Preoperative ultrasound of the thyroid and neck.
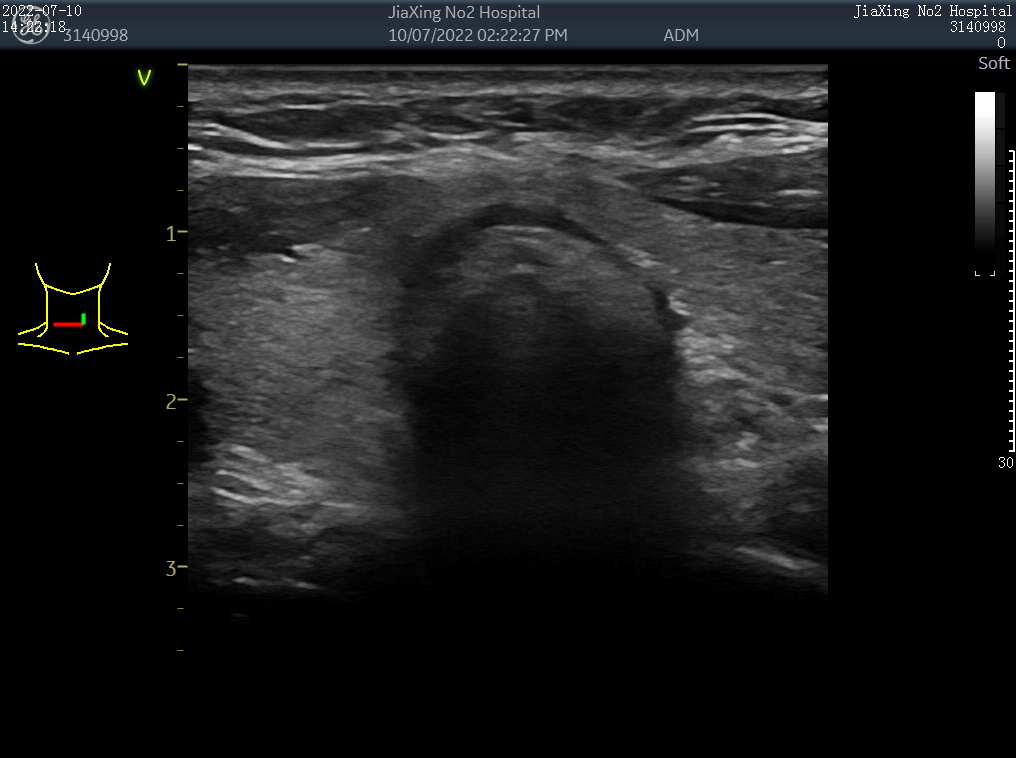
Image 1: B-mode, transverse.
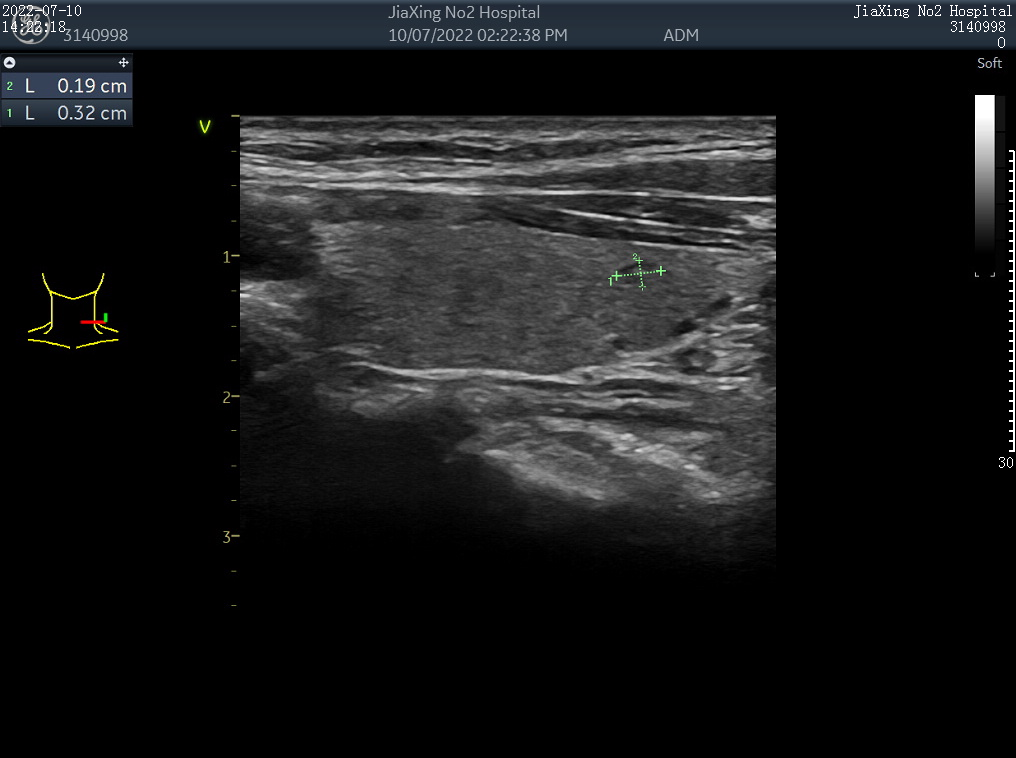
Image 2: B-mode, with calipers.
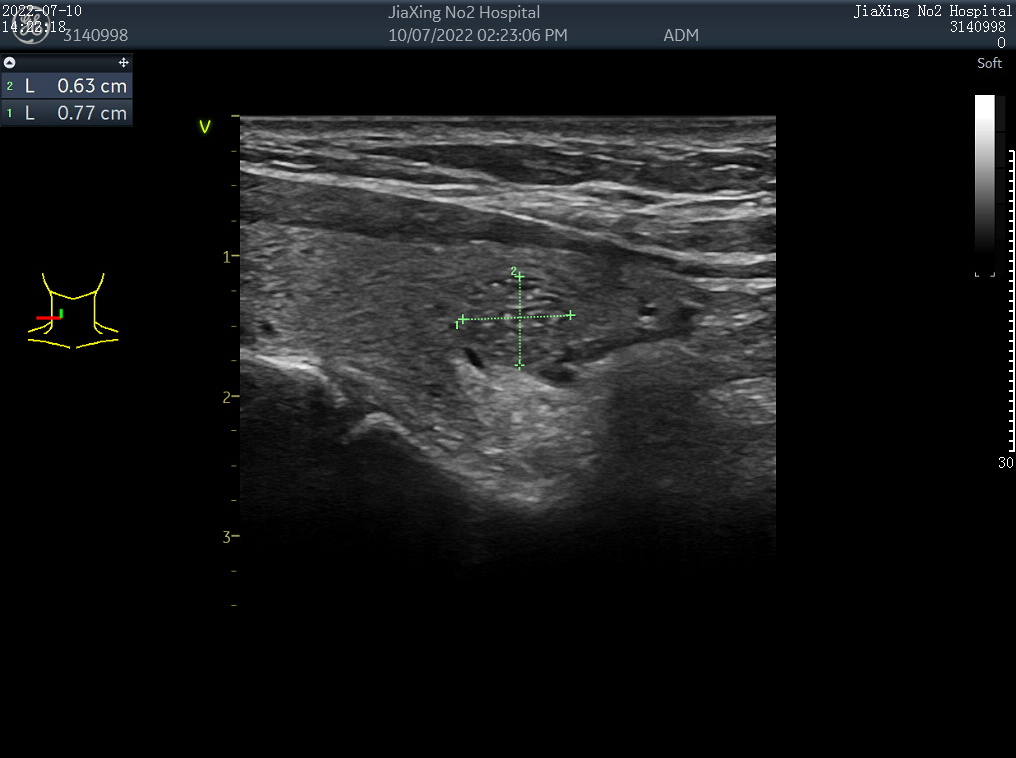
Image 3: B-mode, with calipers.
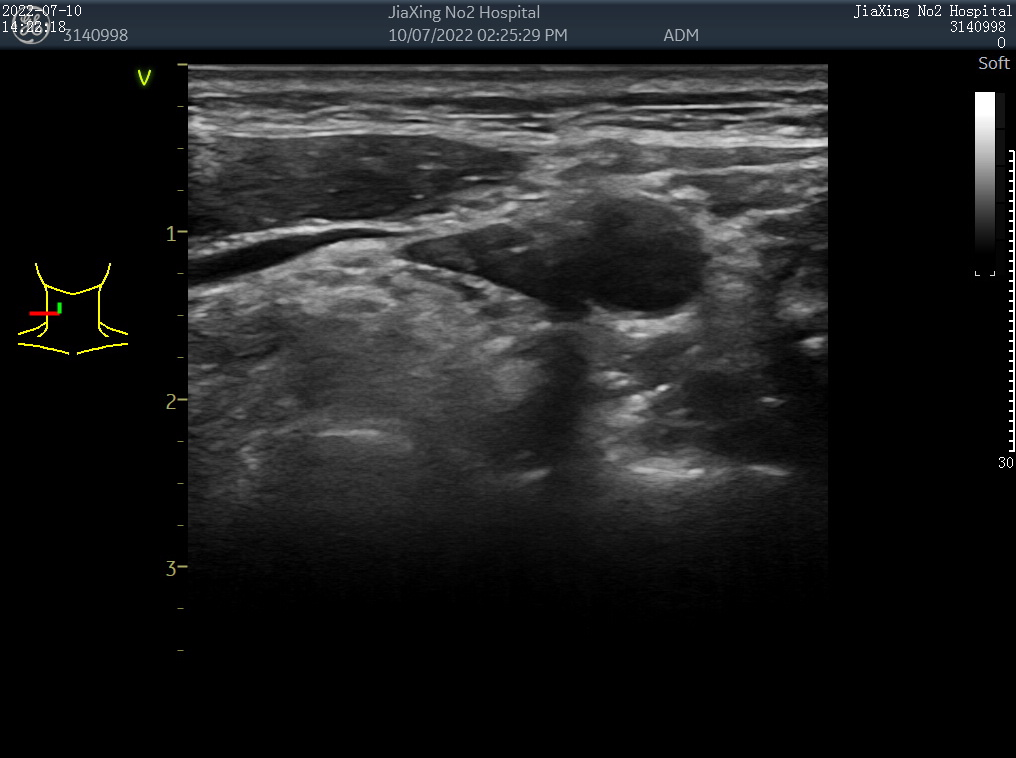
Image 4: B-mode.
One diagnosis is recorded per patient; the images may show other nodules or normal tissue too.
The patient had thyroid surgery, and histology showed benign disease.